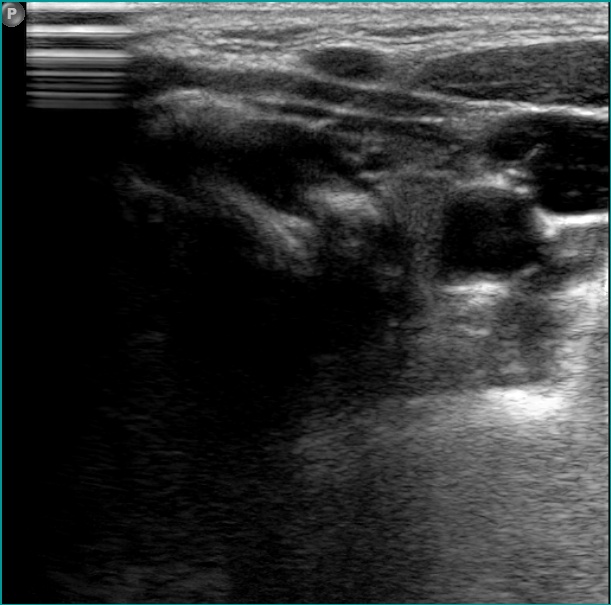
Thyroid and neck sonography.
Image 1: B-mode.
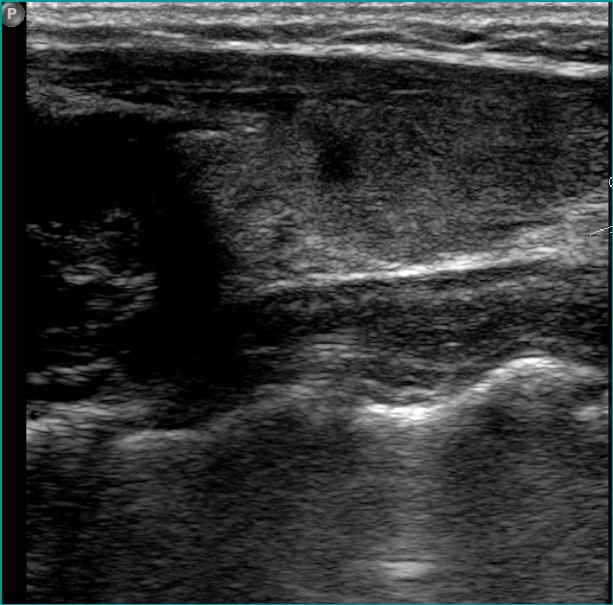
Image 2: B-mode, longitudinal.
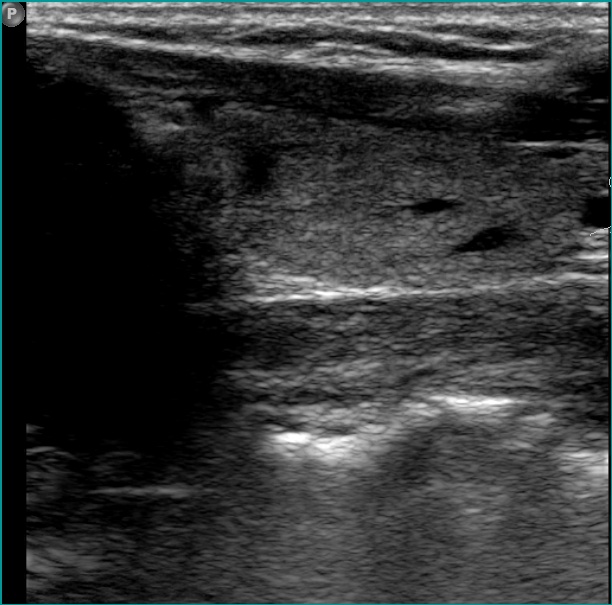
Image 3: B-mode.
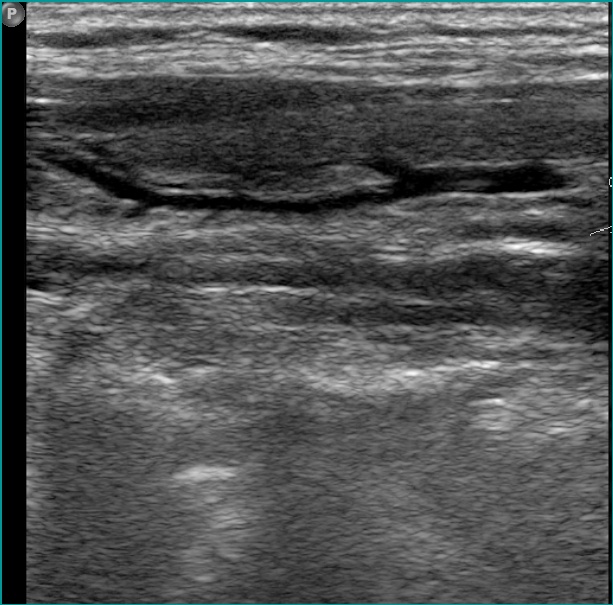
Image 4: B-mode.
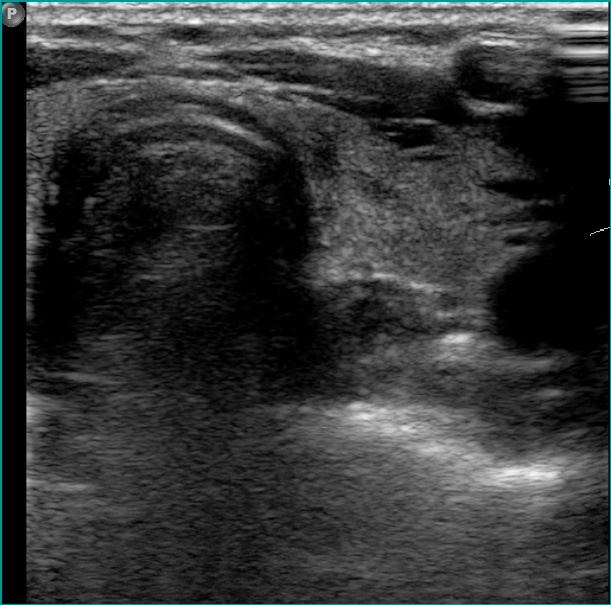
Image 5: B-mode, transverse.
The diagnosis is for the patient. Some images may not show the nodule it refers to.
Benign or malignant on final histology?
Surgical histology: benign.